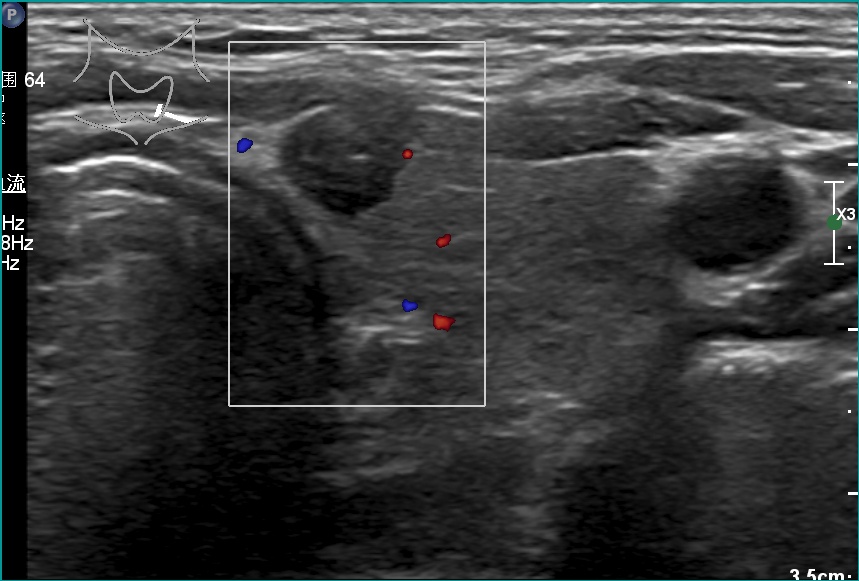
Ultrasound of the thyroid and neck.
Image 1: Doppler mode, transverse.
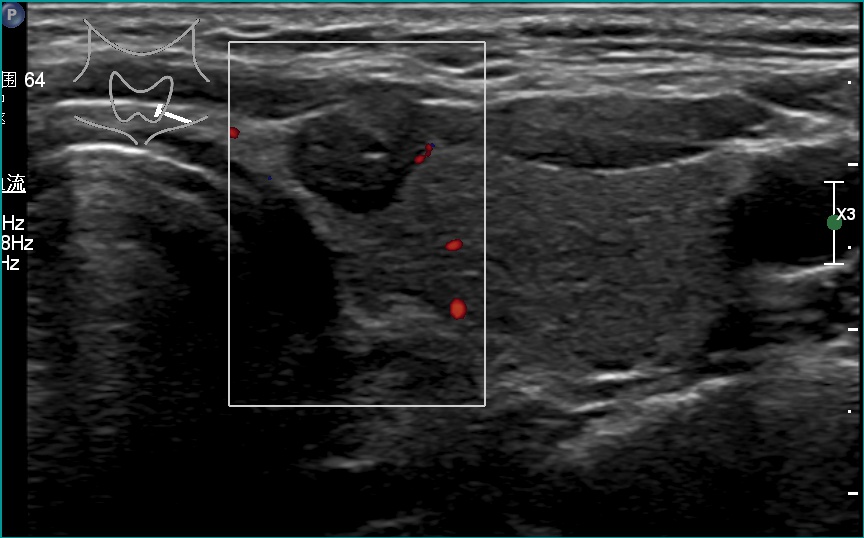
Image 2: Doppler mode, transverse.
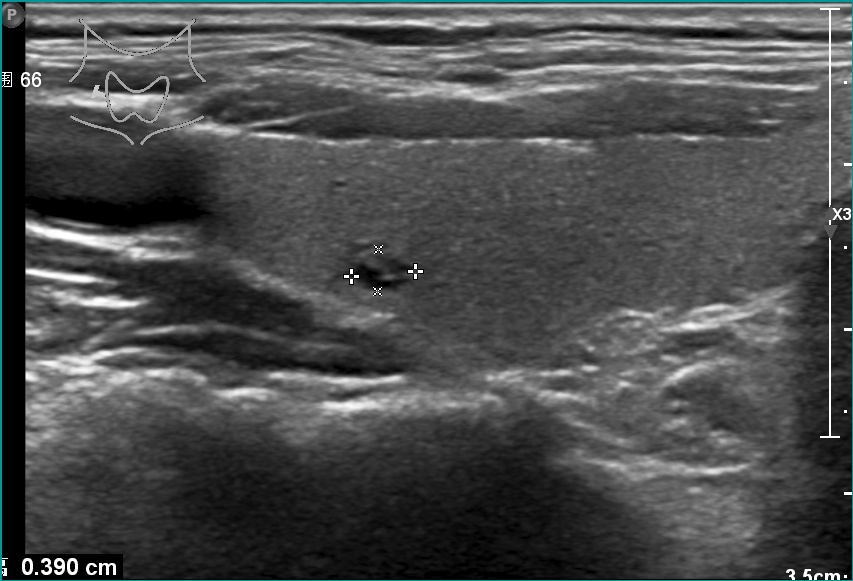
Image 3: B-mode, longitudinal, with calipers.
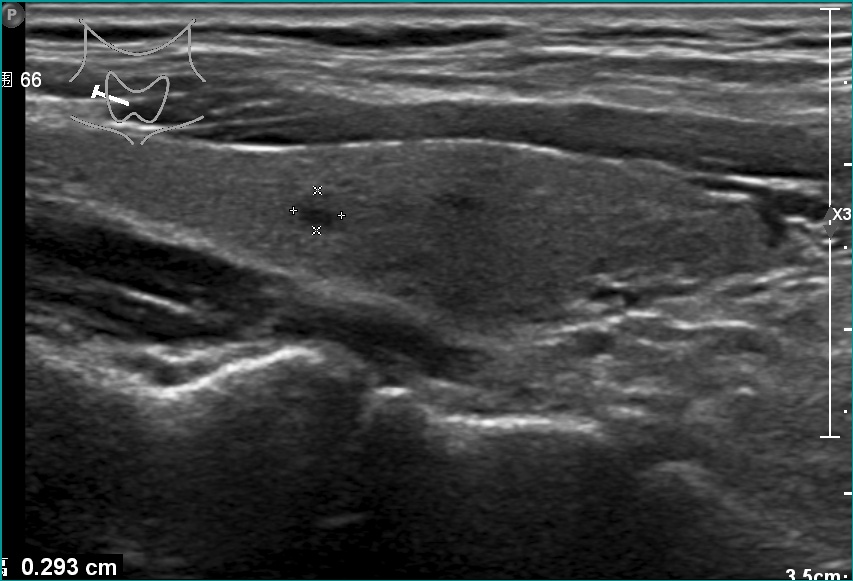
Image 4: B-mode, with calipers.
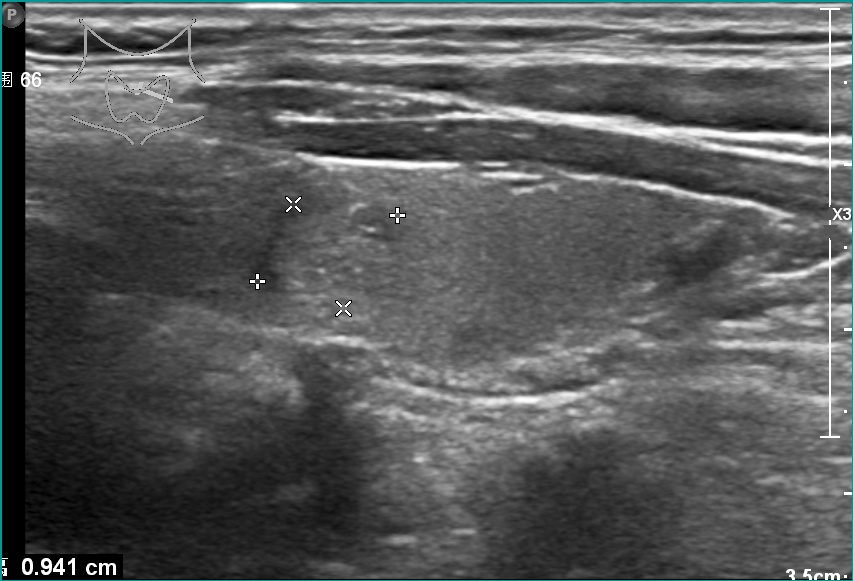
Image 5: B-mode, longitudinal, with calipers.
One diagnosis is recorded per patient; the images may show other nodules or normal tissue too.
Pathology outcome: malignant.